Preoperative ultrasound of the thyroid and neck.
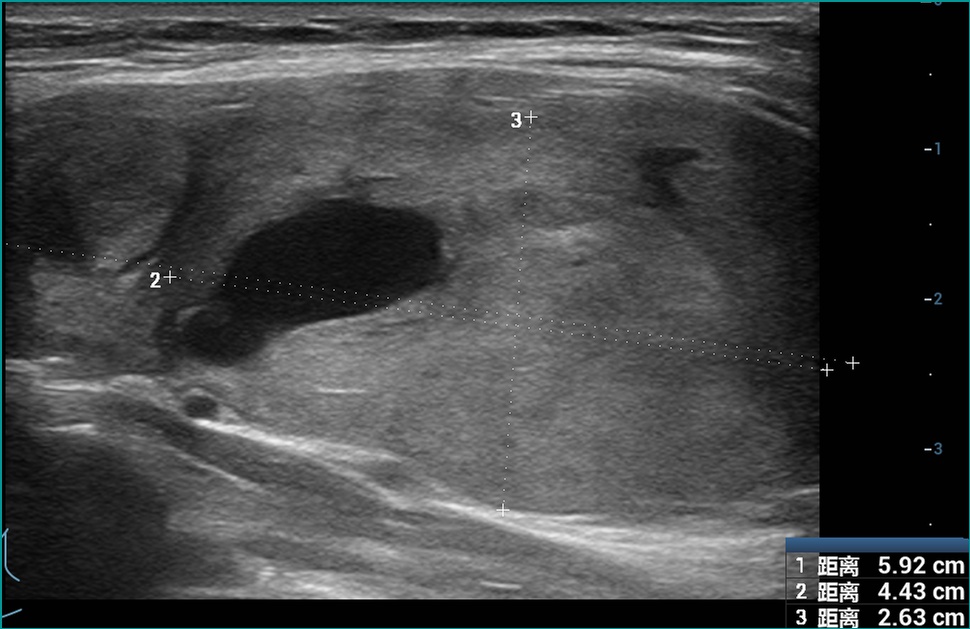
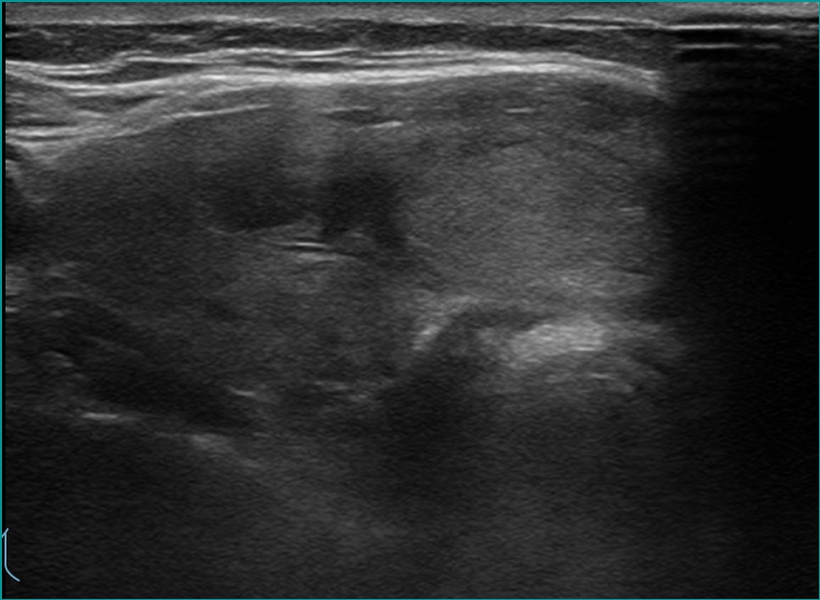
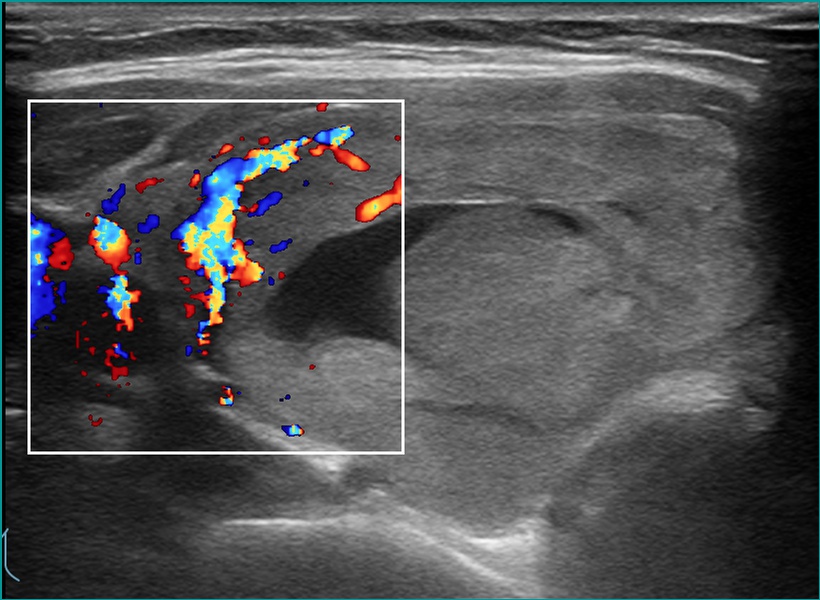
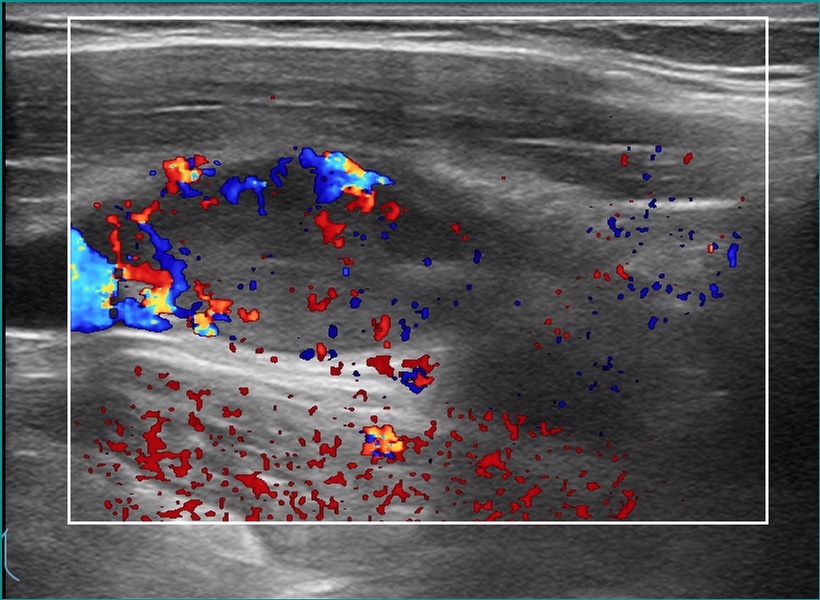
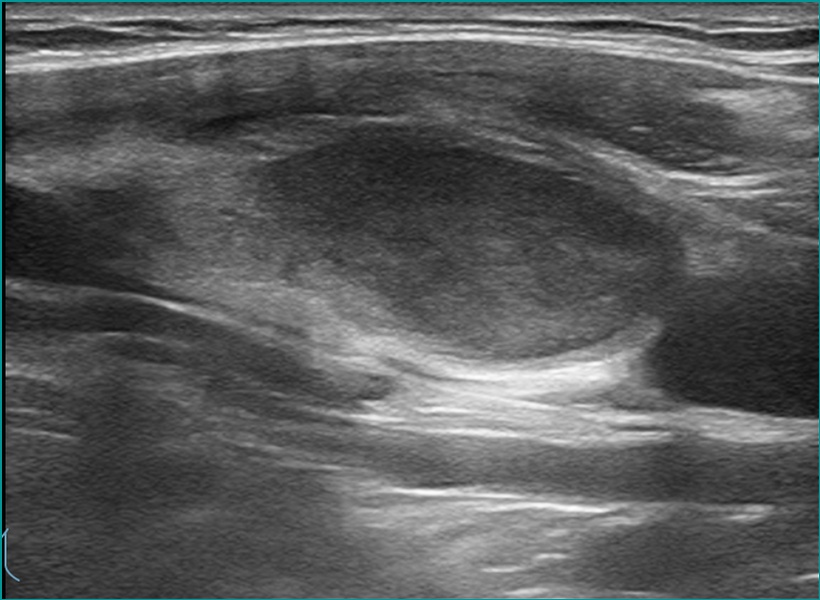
Grey-scale: images 1, 2 and 5. Colour Doppler: images 3 and 4. Longitudinal: images 1 and 3. Calipers are placed on image 1.
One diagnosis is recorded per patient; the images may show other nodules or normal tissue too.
Histology (surgical specimen): malignant.